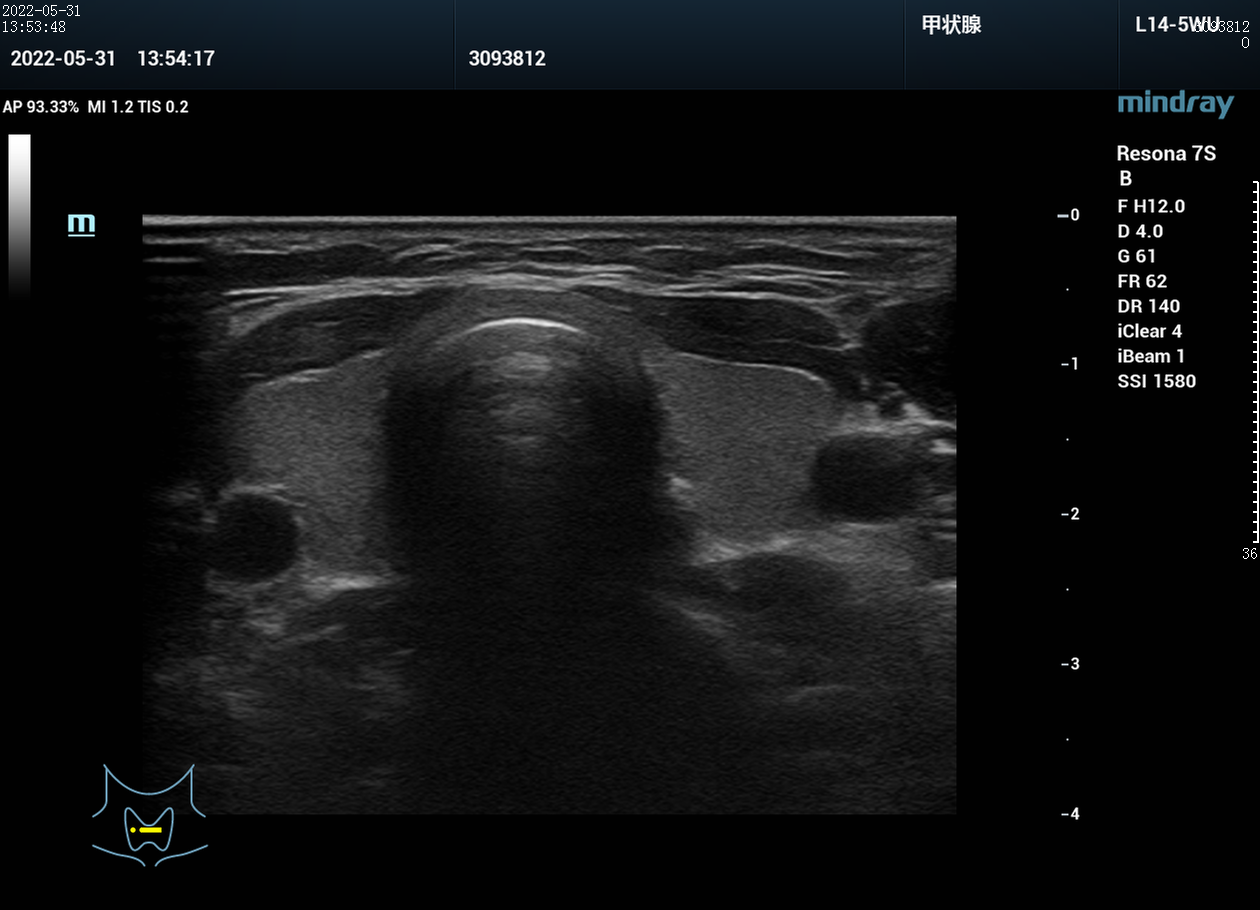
Ultrasound of the thyroid and neck.
Image 1: Grey-scale, transverse.
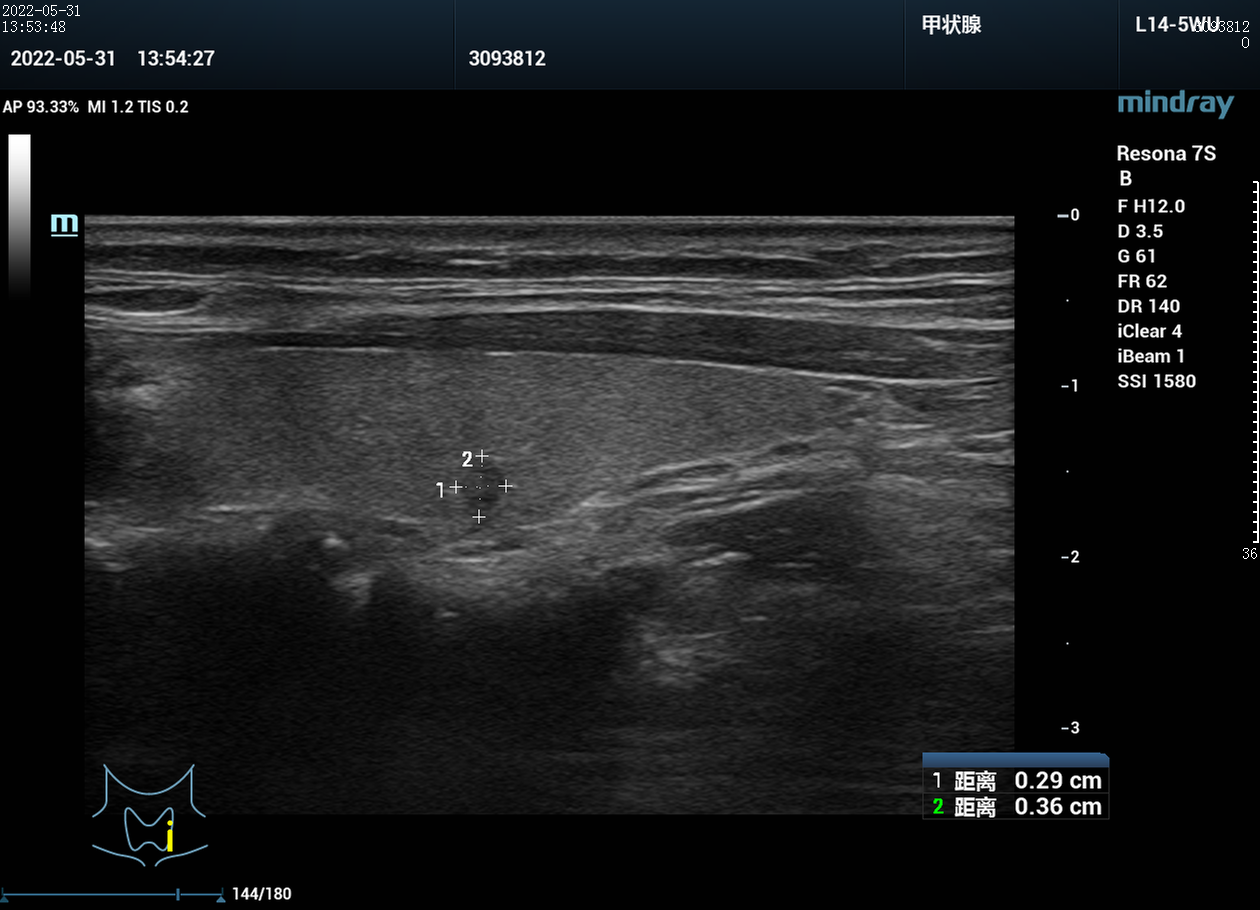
Image 2: Grey-scale, longitudinal, with calipers.
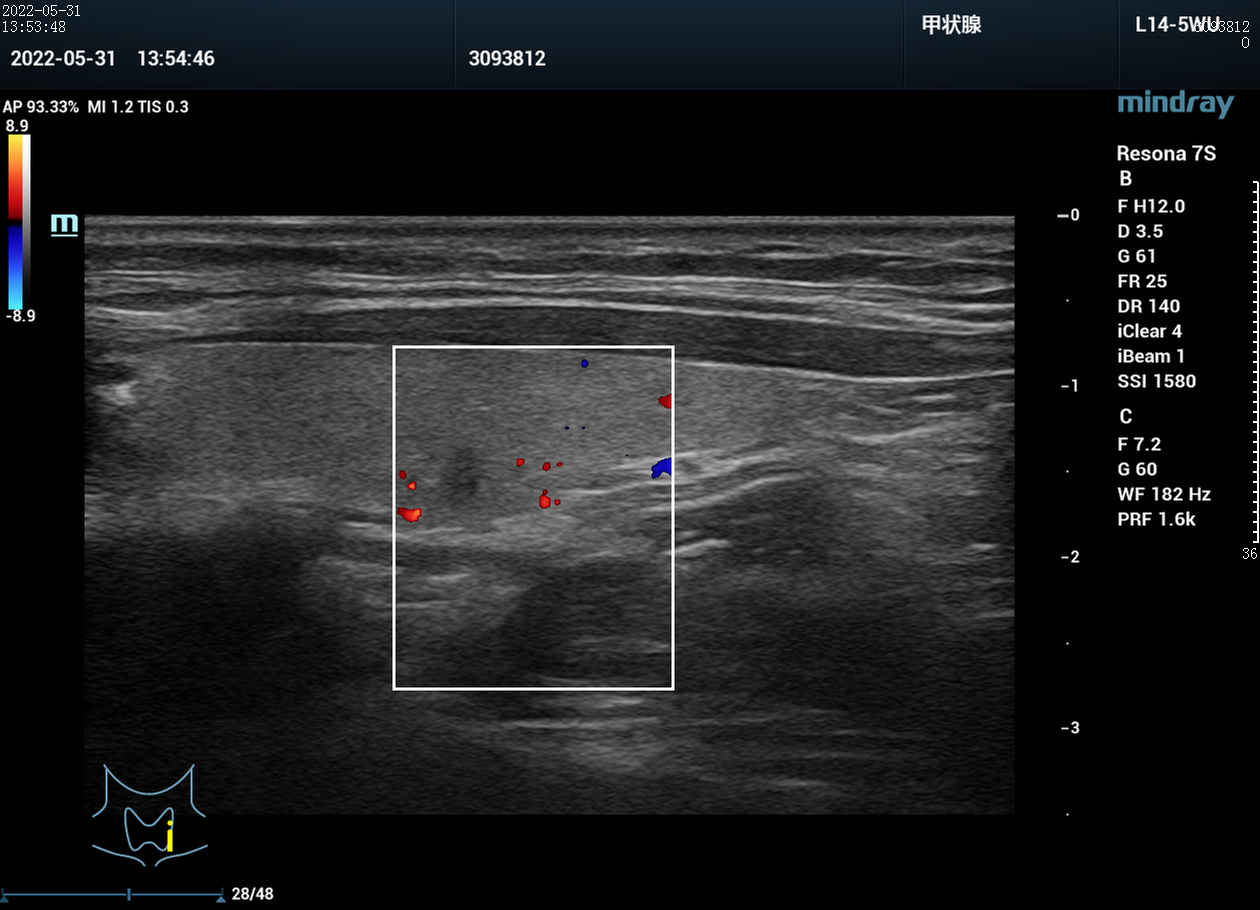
Image 3: Colour Doppler, longitudinal.
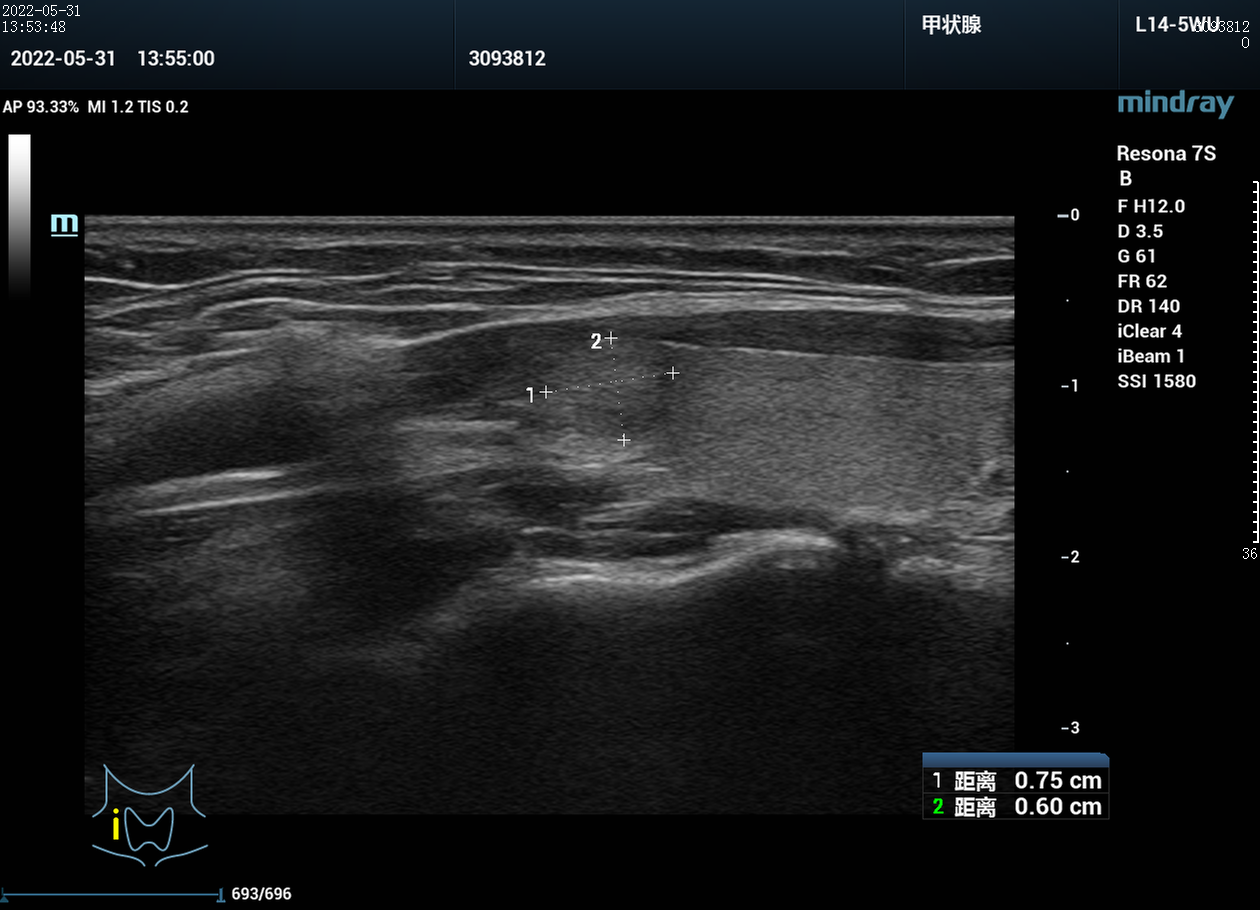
Image 4: Grey-scale, longitudinal, with calipers.
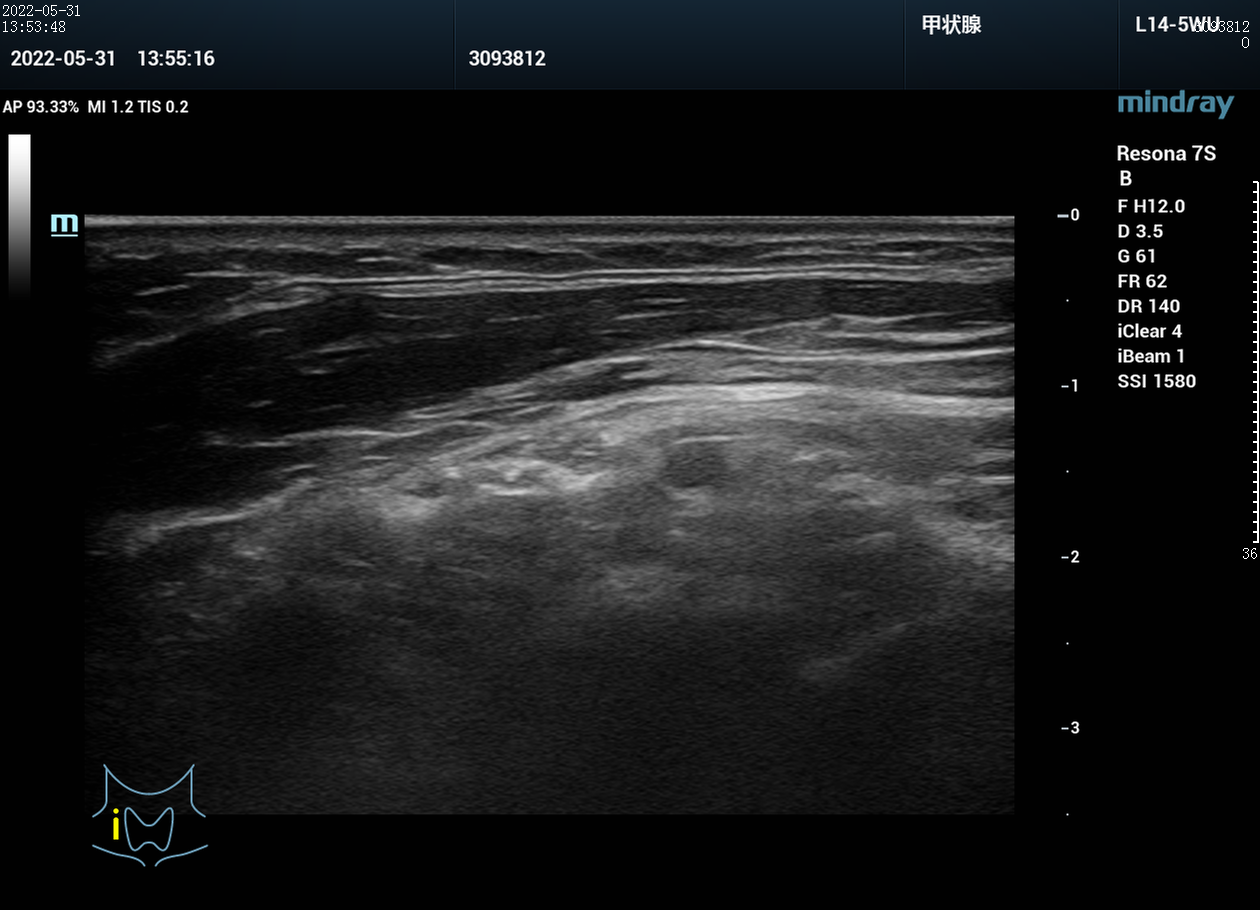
Image 5: Grey-scale.
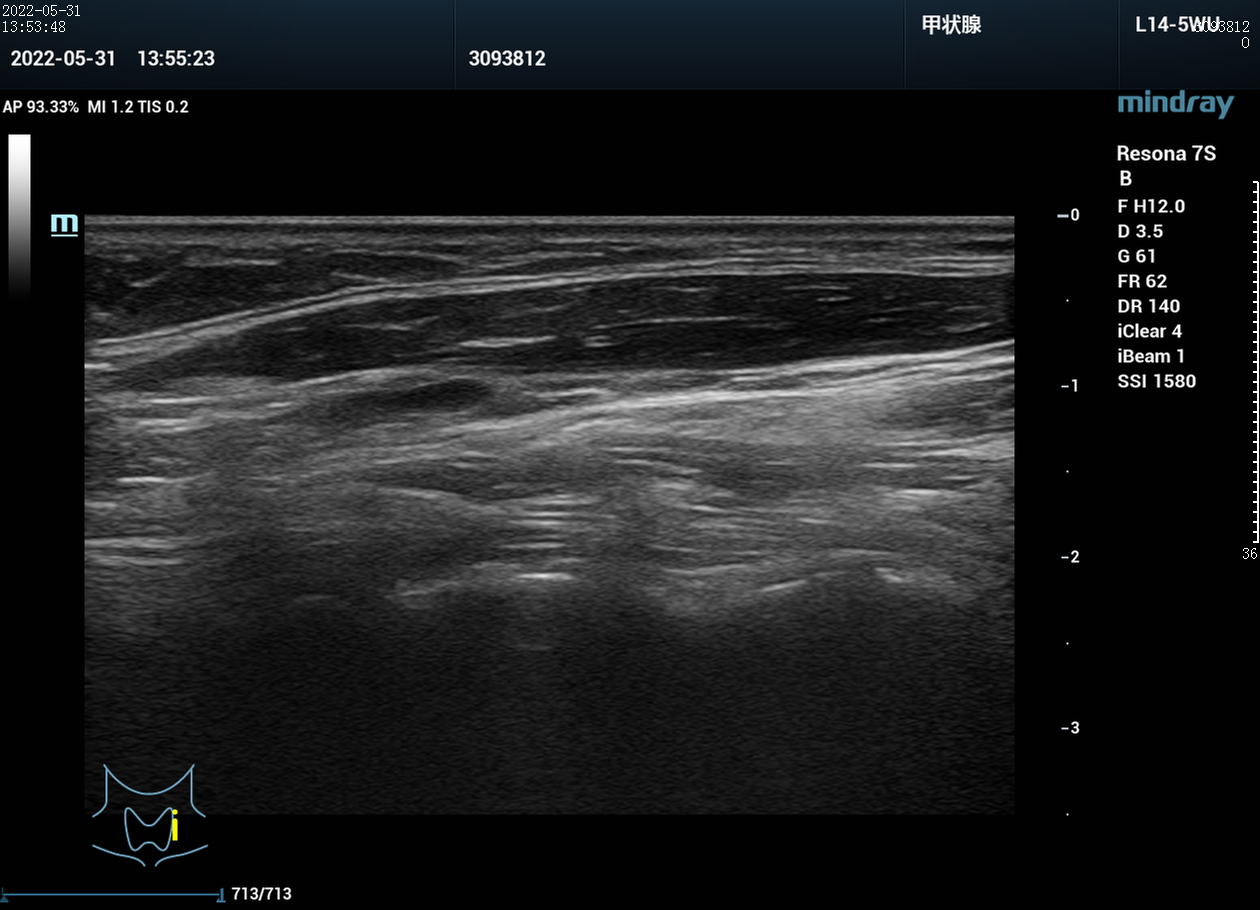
Image 6: Grey-scale.
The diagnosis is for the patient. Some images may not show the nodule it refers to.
Final histological diagnosis after thyroidectomy: malignant.